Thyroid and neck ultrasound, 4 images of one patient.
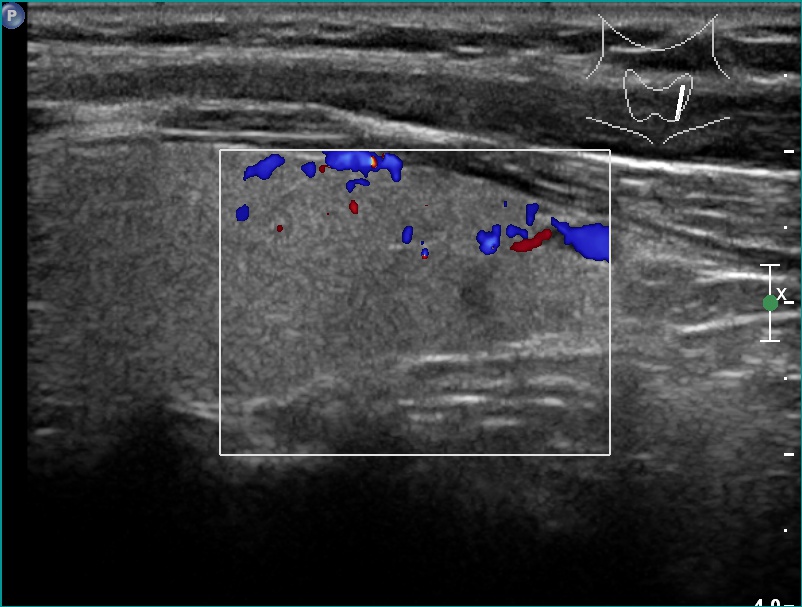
Image 1: Colour Doppler, longitudinal.
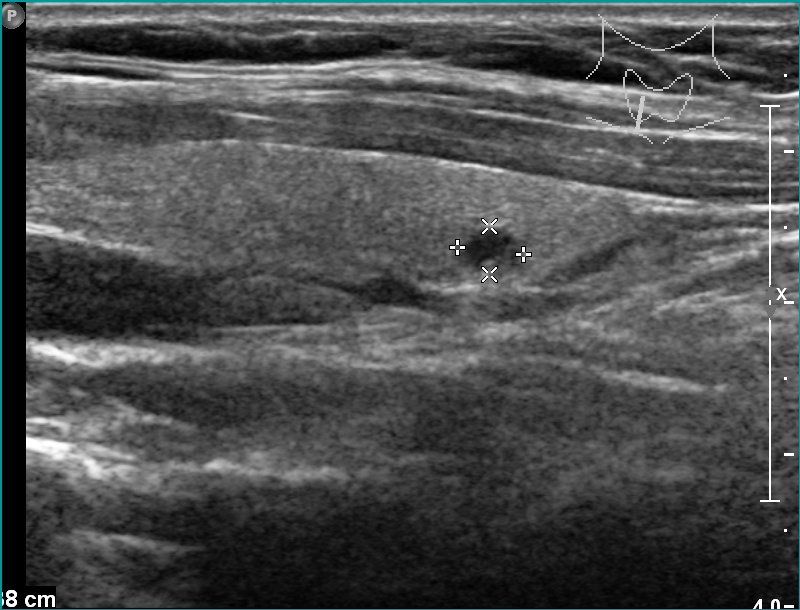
Image 2: B-mode, longitudinal, with calipers.
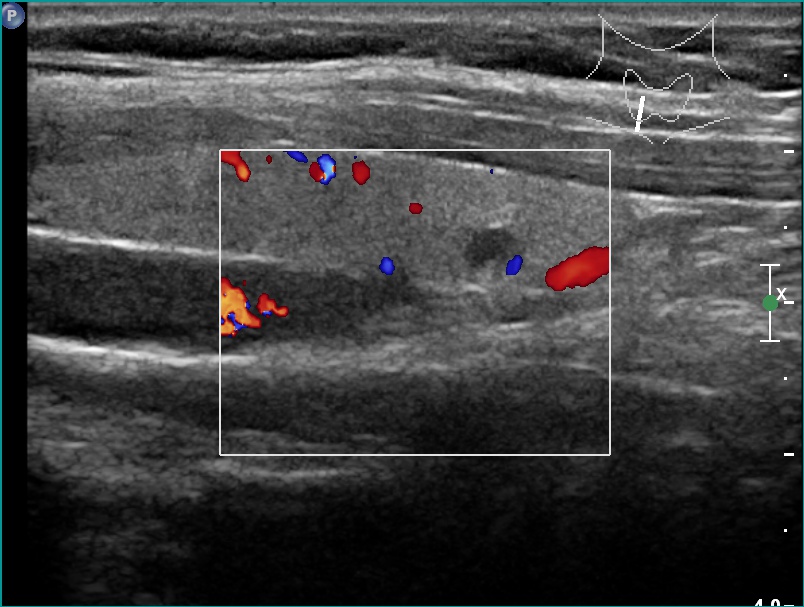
Image 3: Colour Doppler, longitudinal.
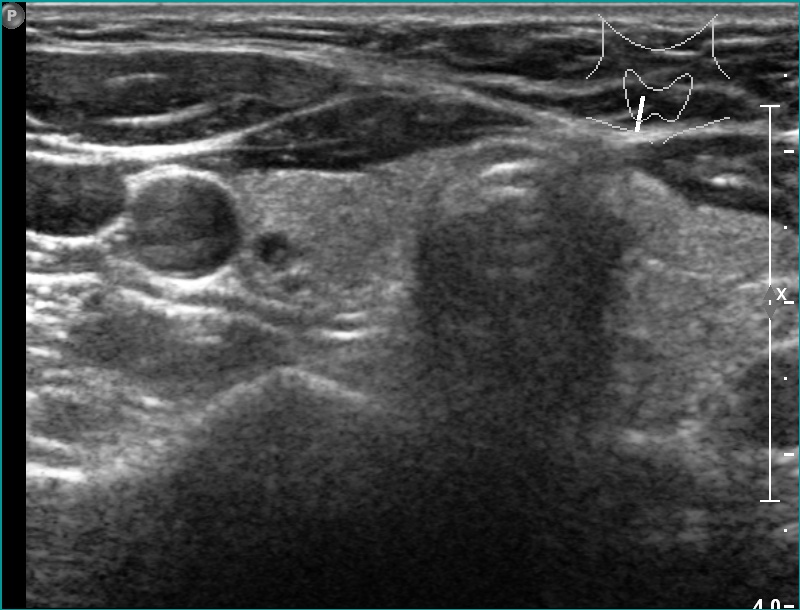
Image 4: B-mode.
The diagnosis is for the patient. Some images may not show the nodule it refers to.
Pathology after thyroid surgery: malignant.